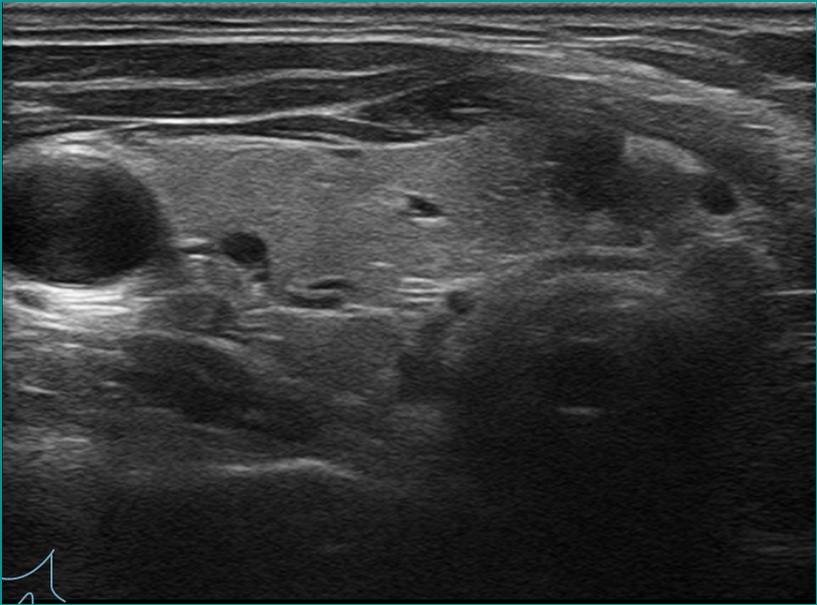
Ultrasound of the thyroid and neck.
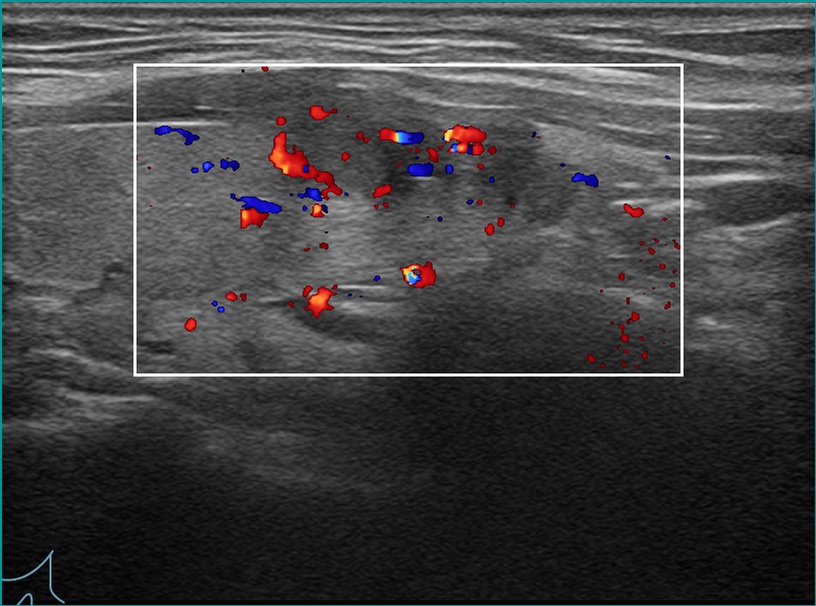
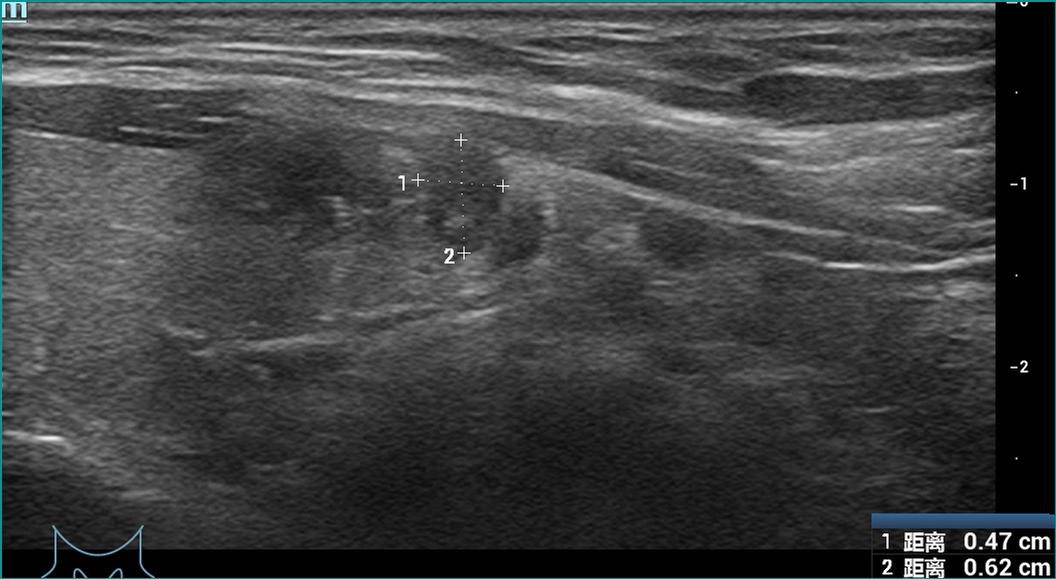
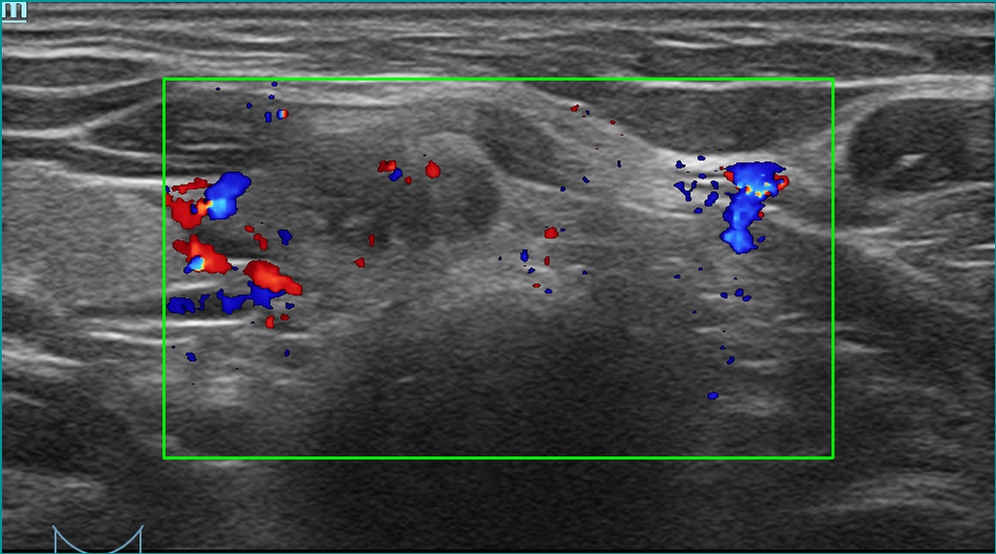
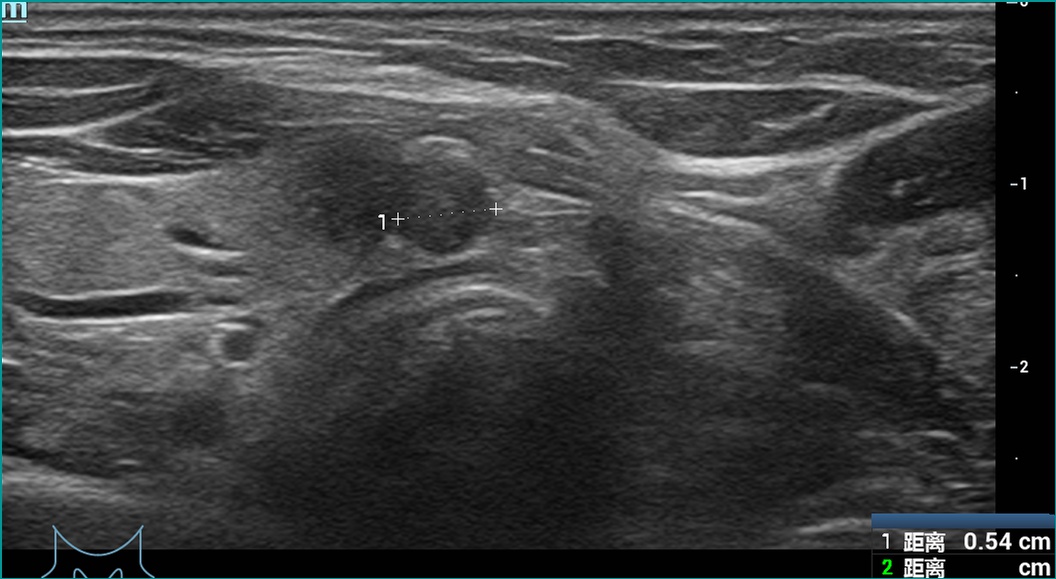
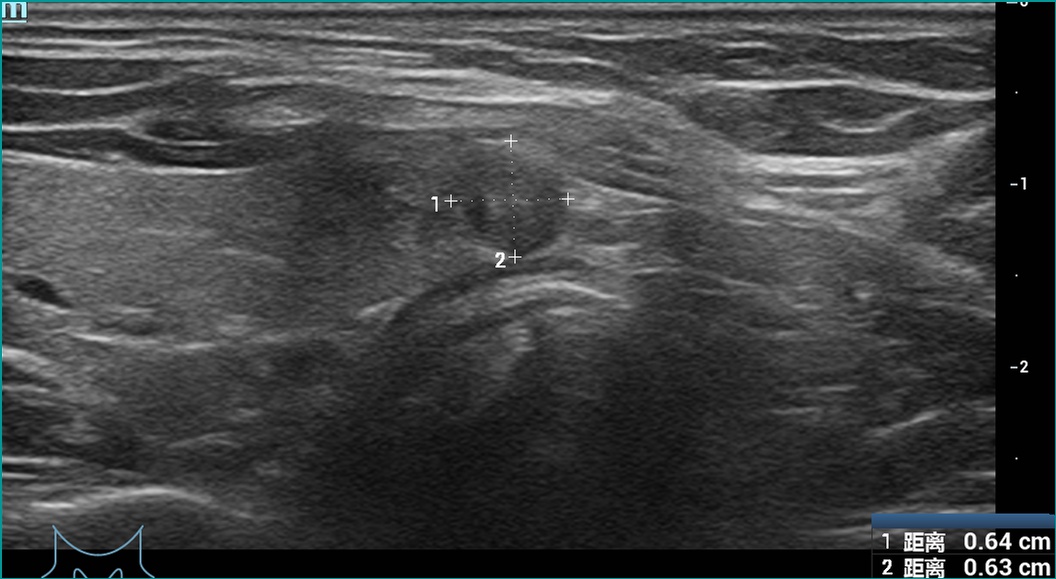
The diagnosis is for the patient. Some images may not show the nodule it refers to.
{"images": [{"image": 1, "mode": "B-mode", "plane": "transverse", "calipers": false}, {"image": 2, "mode": "colour Doppler", "plane": null, "calipers": false}, {"image": 3, "mode": "B-mode", "plane": null, "calipers": true}, {"image": 4, "mode": "colour Doppler", "plane": null, "calipers": false}, {"image": 5, "mode": "B-mode", "plane": null, "calipers": true}, {"image": 6, "mode": "B-mode", "plane": null, "calipers": true}], "surgical_pathology": "malignant"}